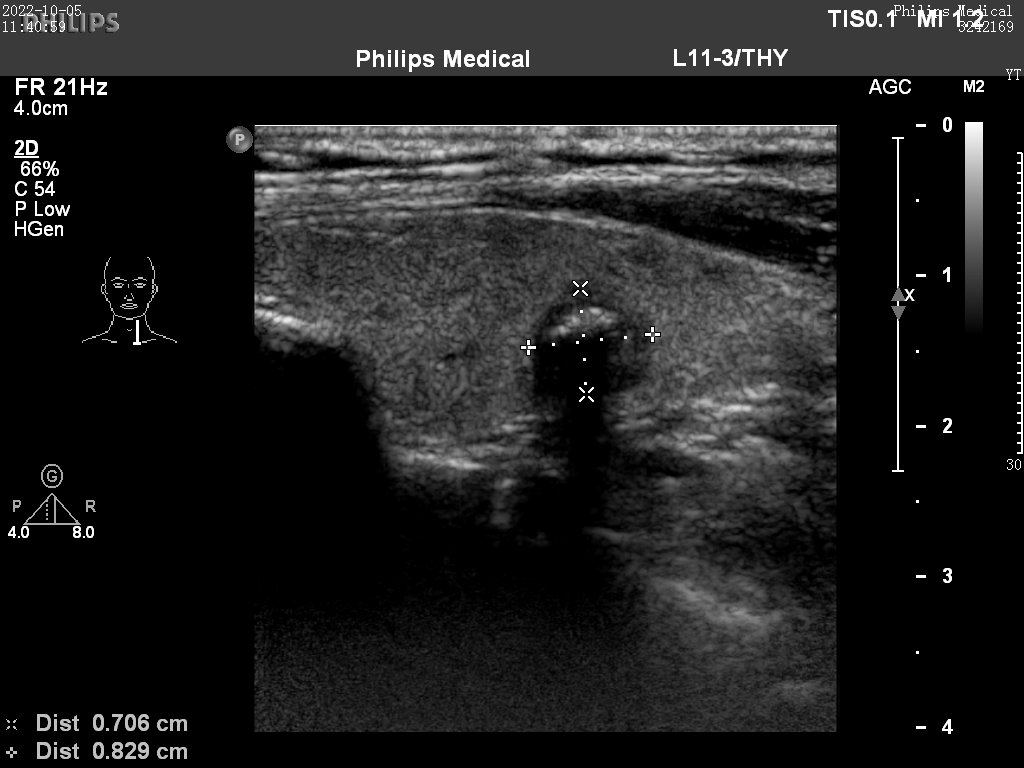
Thyroid and neck sonography.
Image 1: Grey-scale, with calipers.
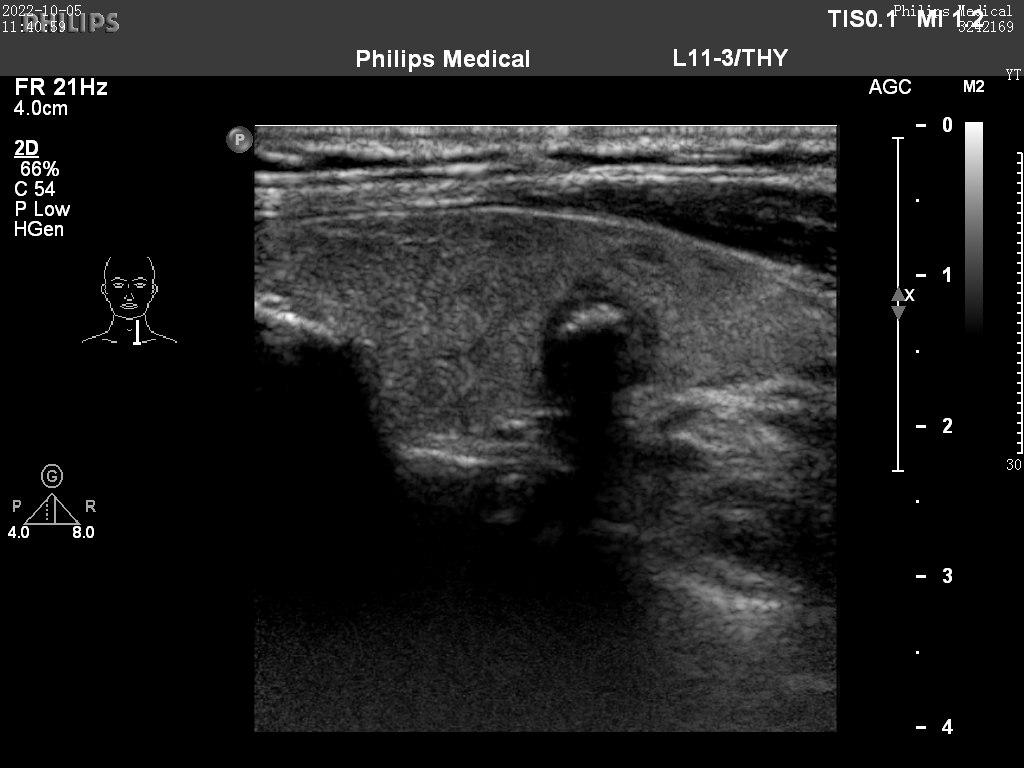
Image 2: Grey-scale, longitudinal.
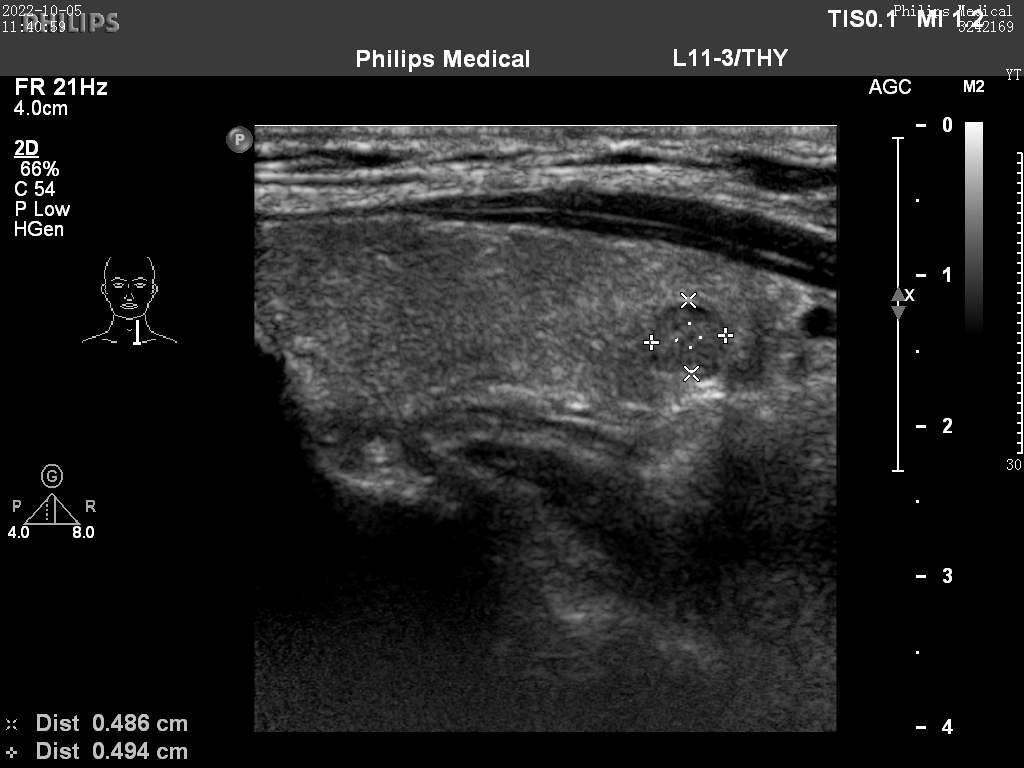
Image 3: Grey-scale, longitudinal, with calipers.
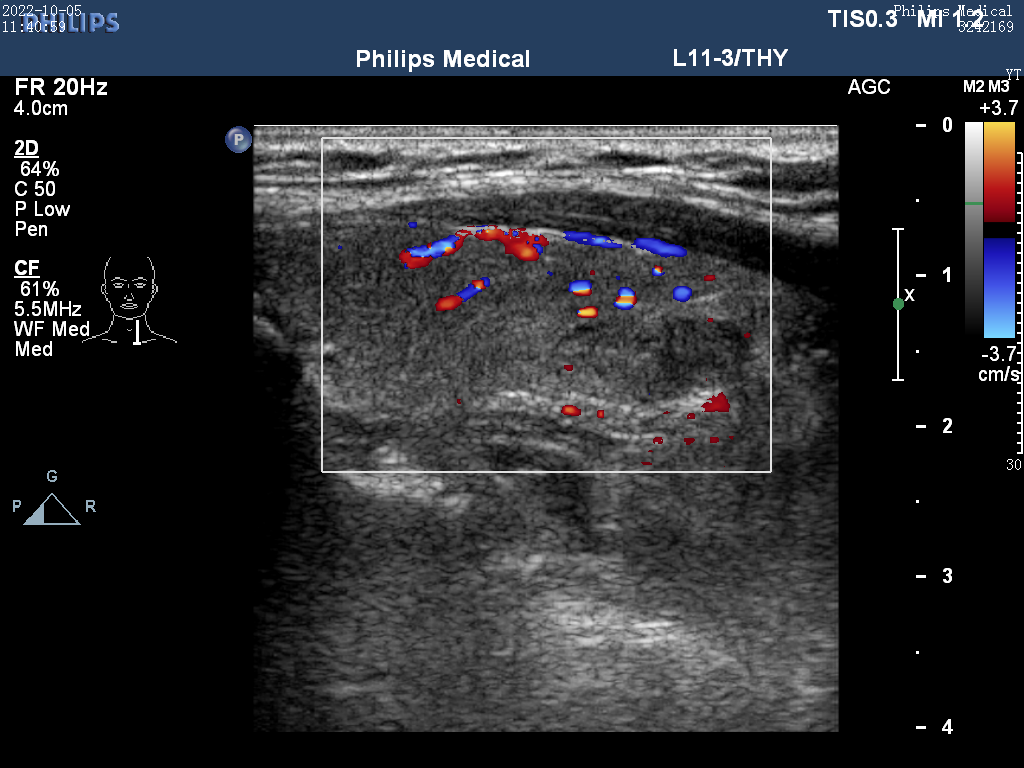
Image 4: Colour flow Doppler, longitudinal.
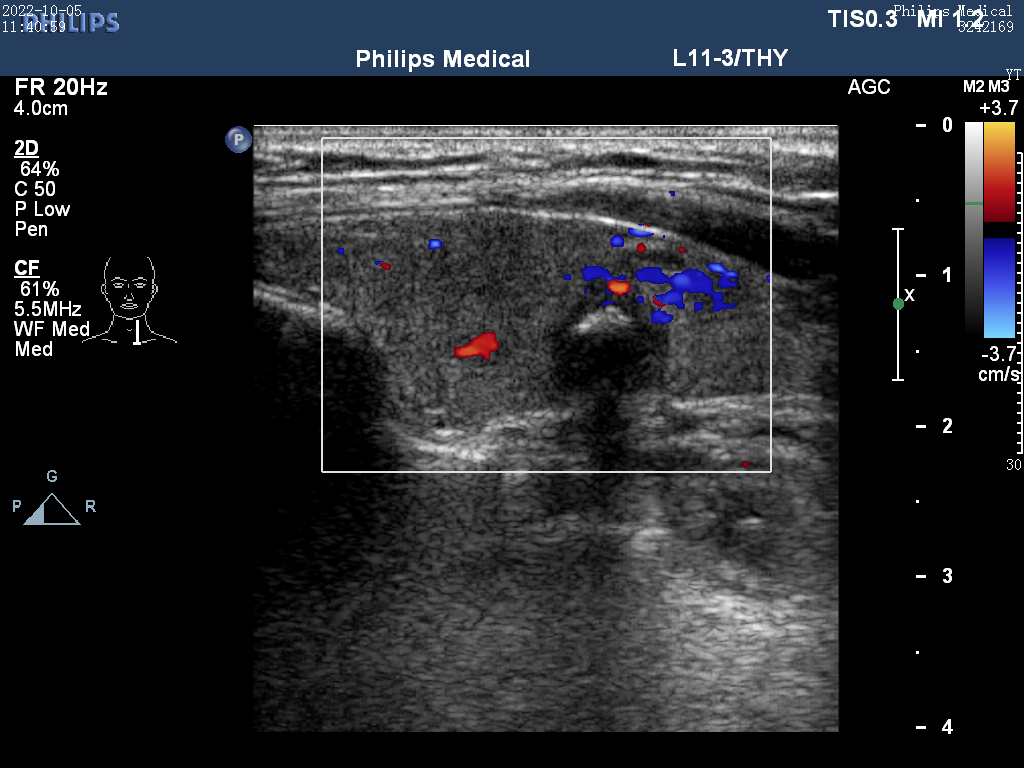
Image 5: Colour flow Doppler, longitudinal.
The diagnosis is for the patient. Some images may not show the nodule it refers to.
Pathology outcome: malignant.